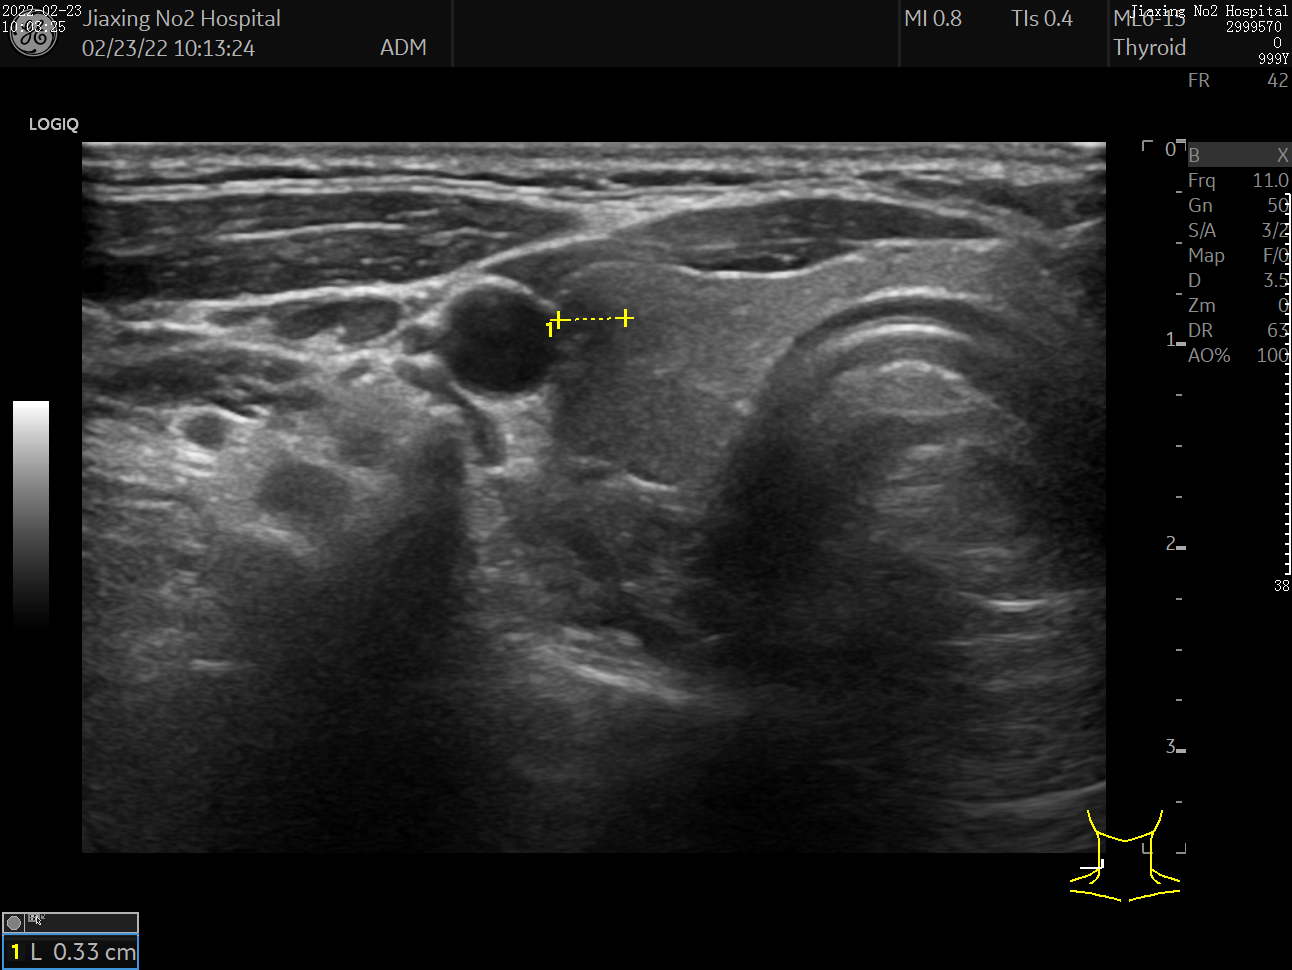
Thyroid and neck sonography.
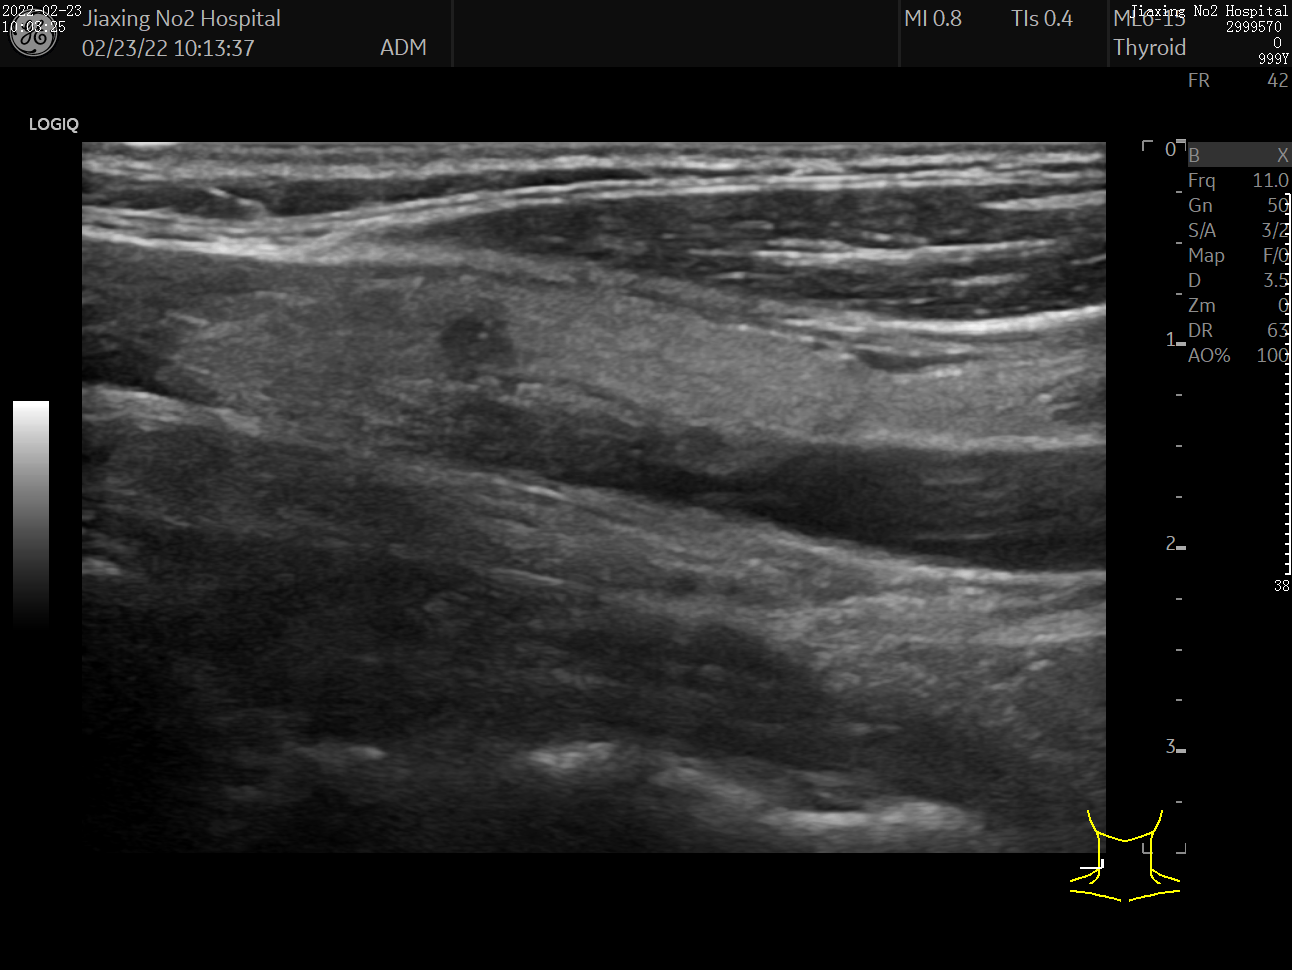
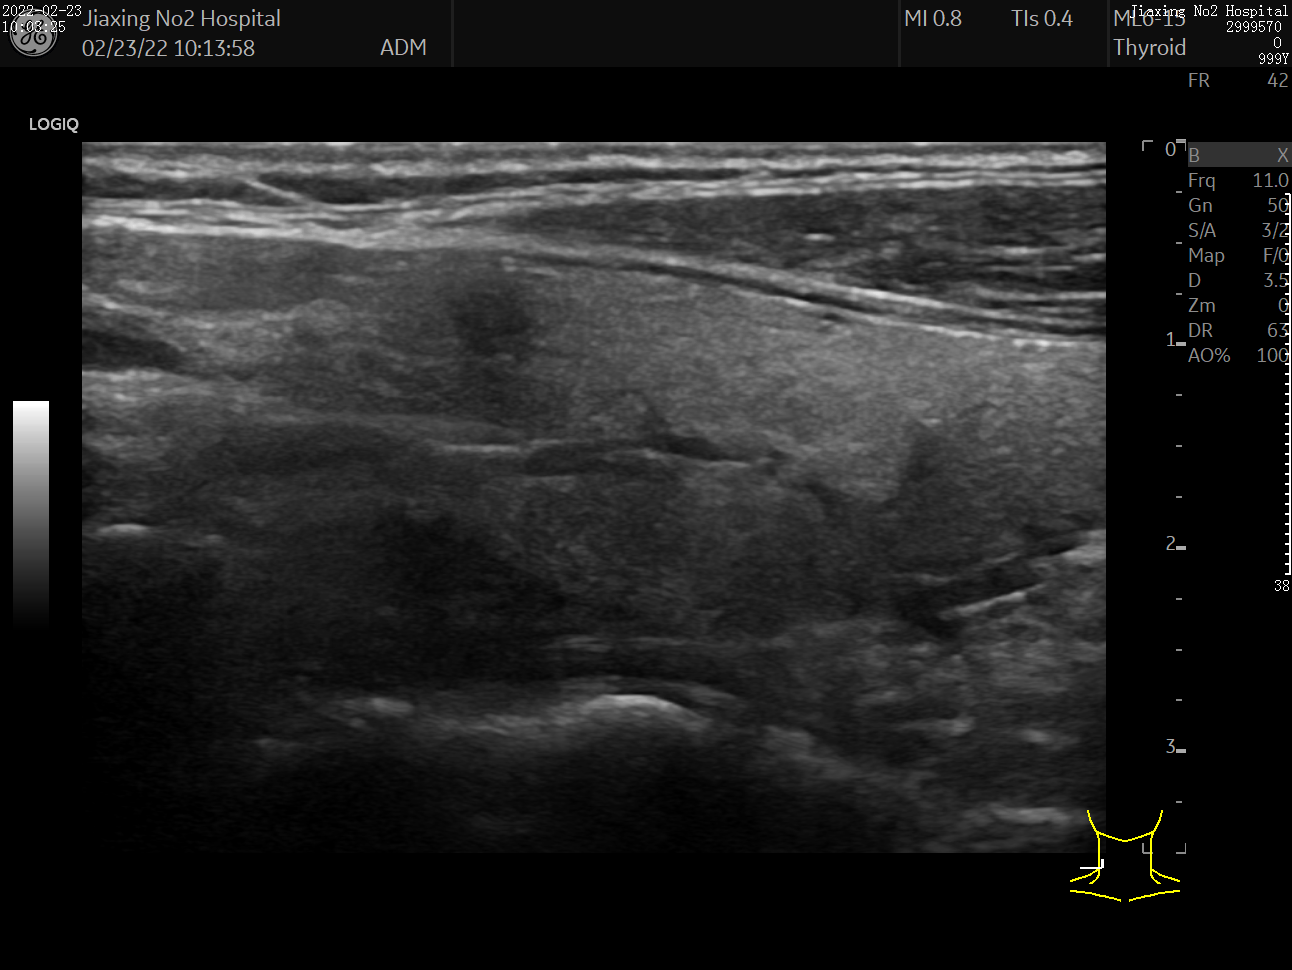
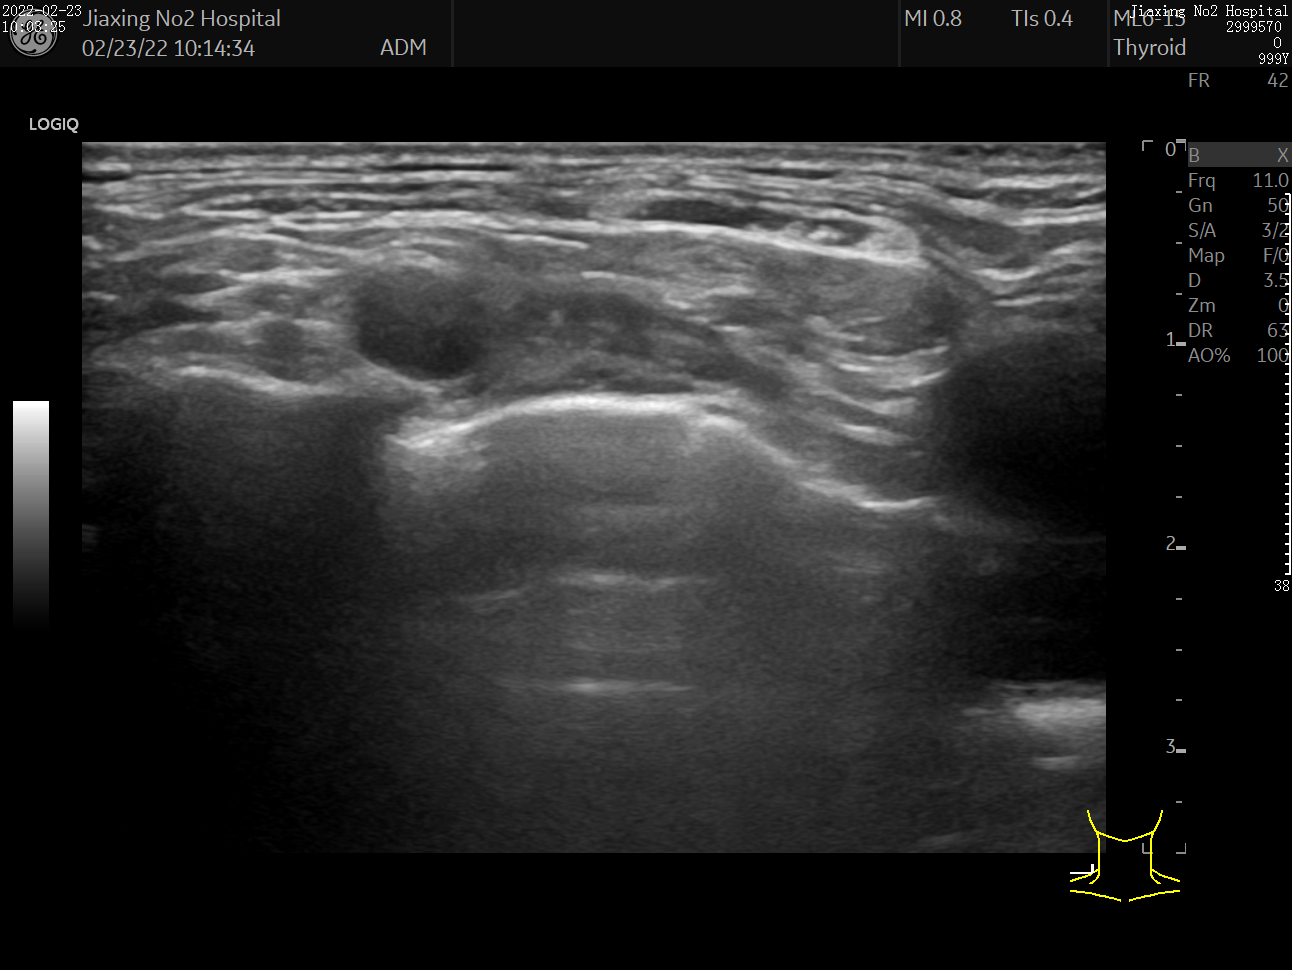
B-mode: all images. Transverse: images 1 and 4. Longitudinal: images 2 and 3. Calipers are placed on image 1.
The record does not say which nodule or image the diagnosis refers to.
Pathology outcome: benign.